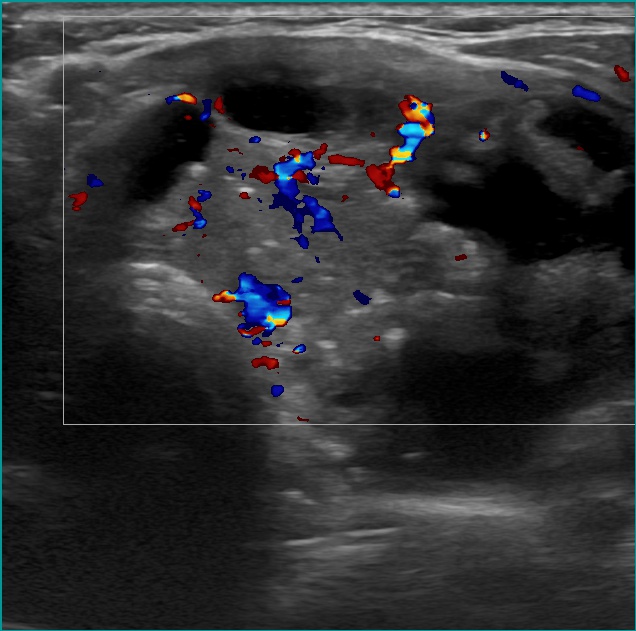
Neck ultrasound for thyroid disease.
Image 1: Colour Doppler.
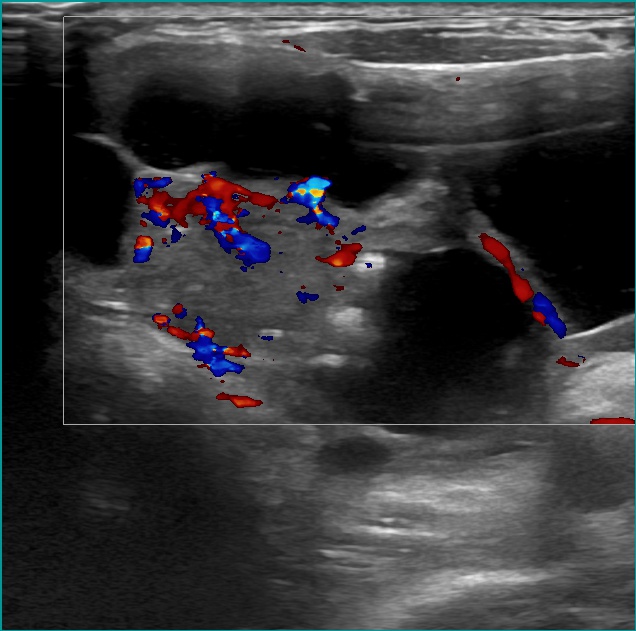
Image 2: Colour Doppler.
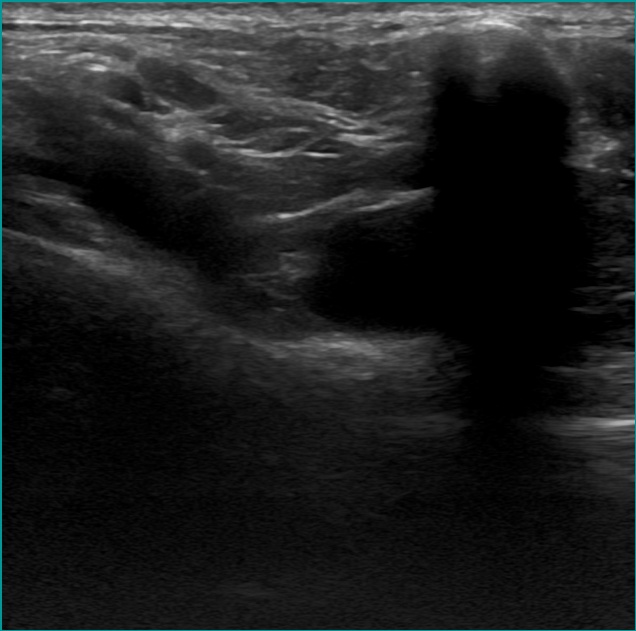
Image 3: B-mode.
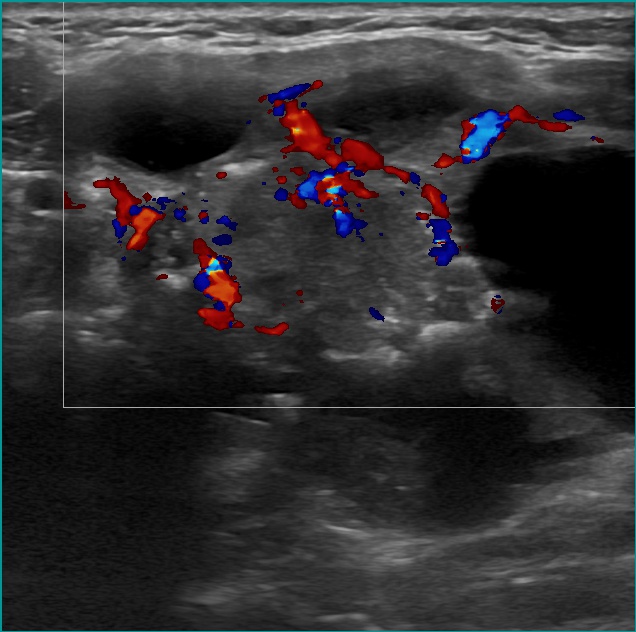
Image 4: Colour Doppler.
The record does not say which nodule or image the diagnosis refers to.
Pathology after thyroid surgery: malignant.